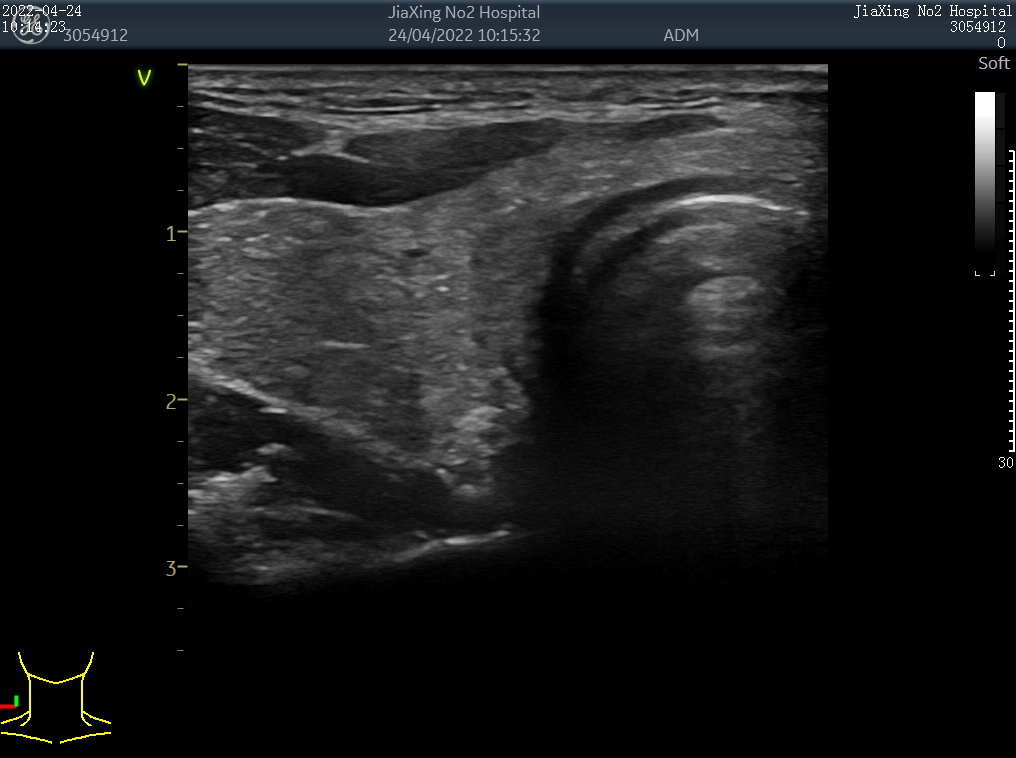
Ultrasound of the thyroid and neck.
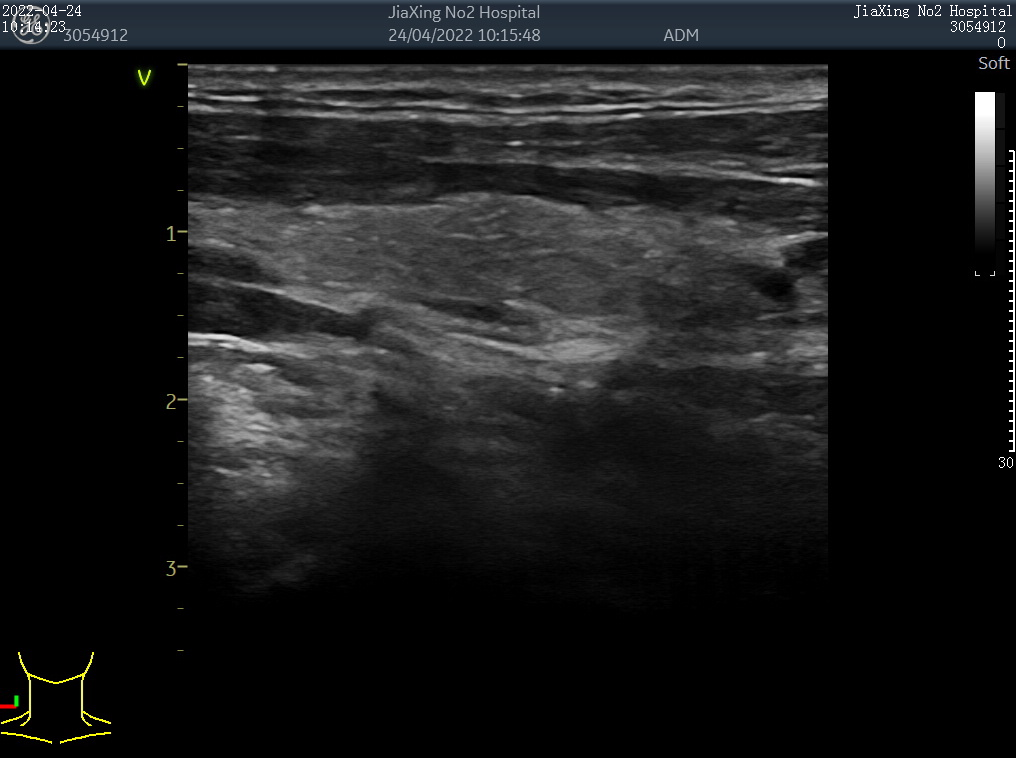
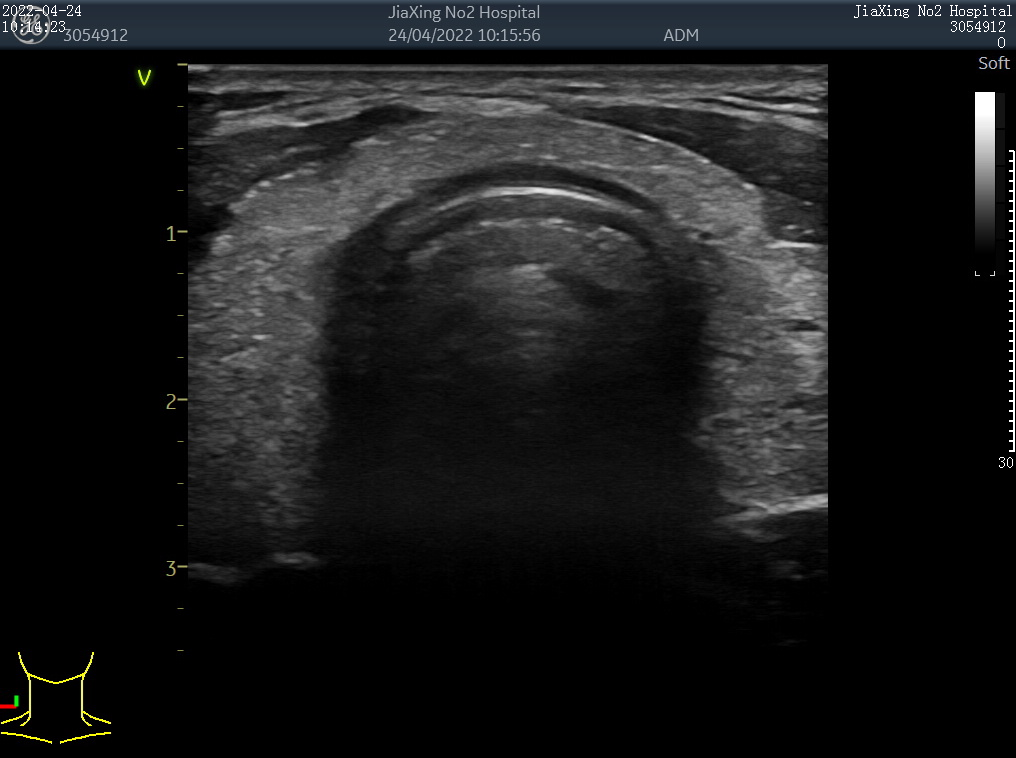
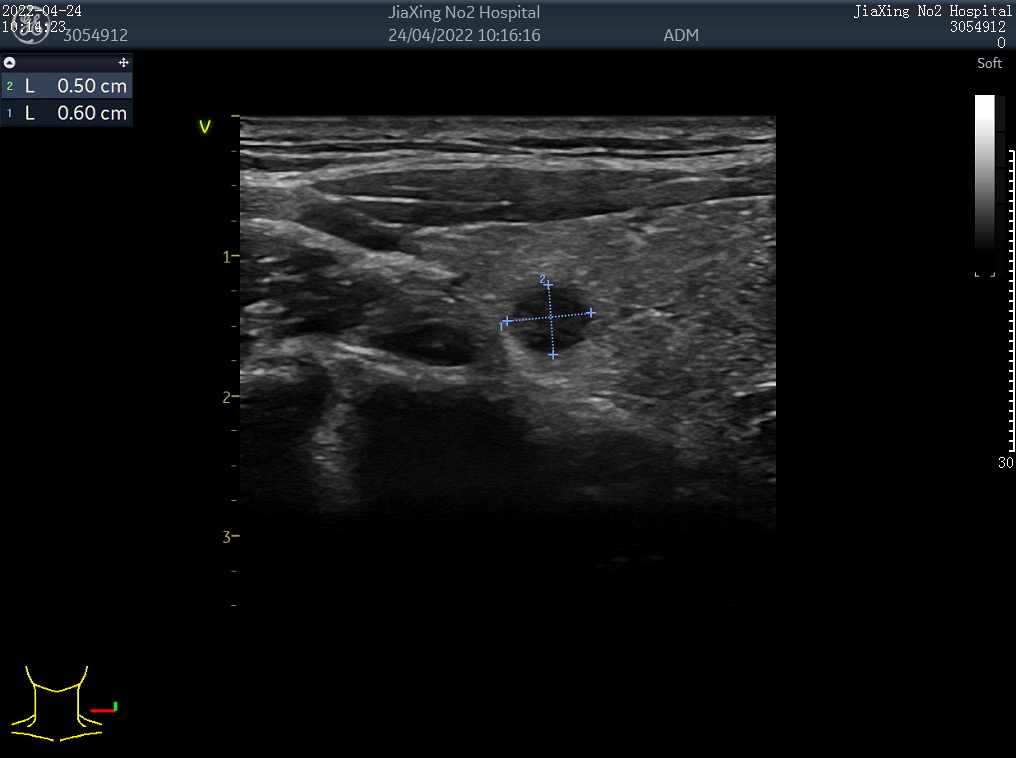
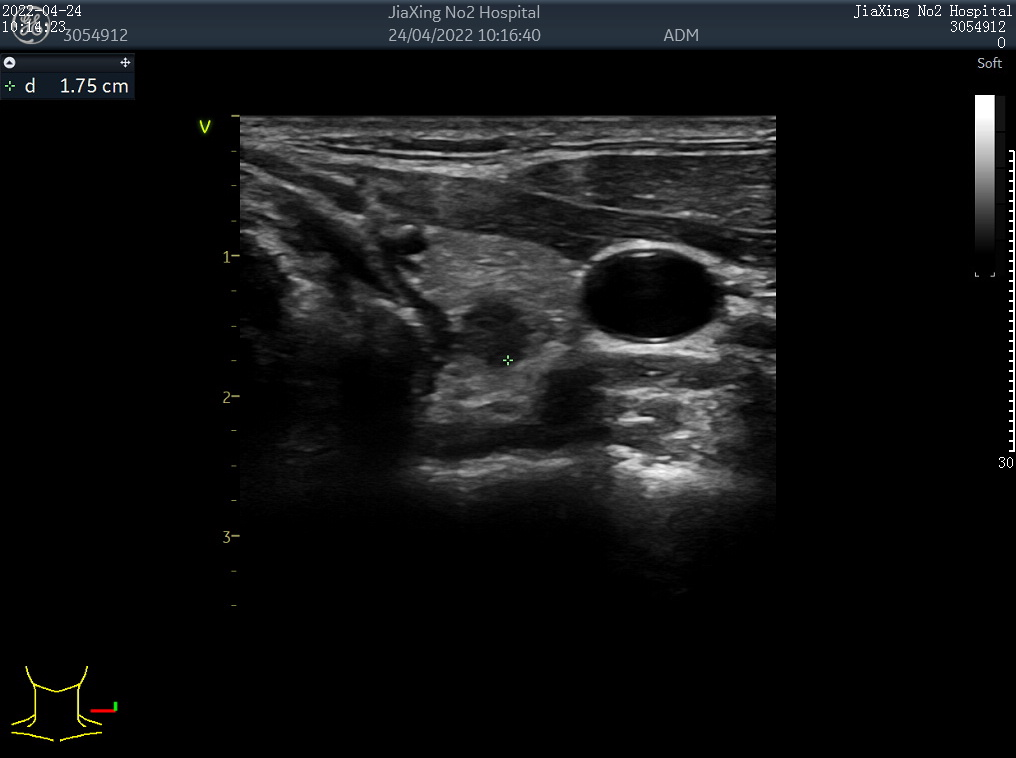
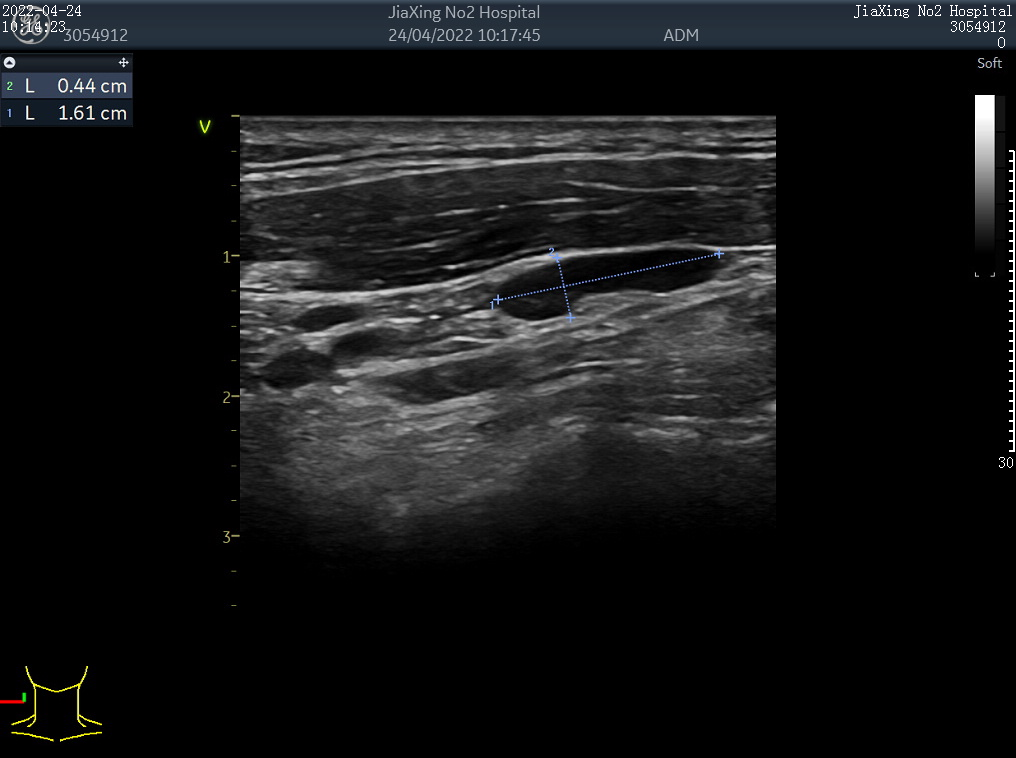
Grey-scale: all images. Transverse: images 1, 3 and 5. Longitudinal: image 2. Calipers are placed on images 4, 5 and 6.
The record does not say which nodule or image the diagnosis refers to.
The patient had thyroid surgery, and histology showed a malignant tumour.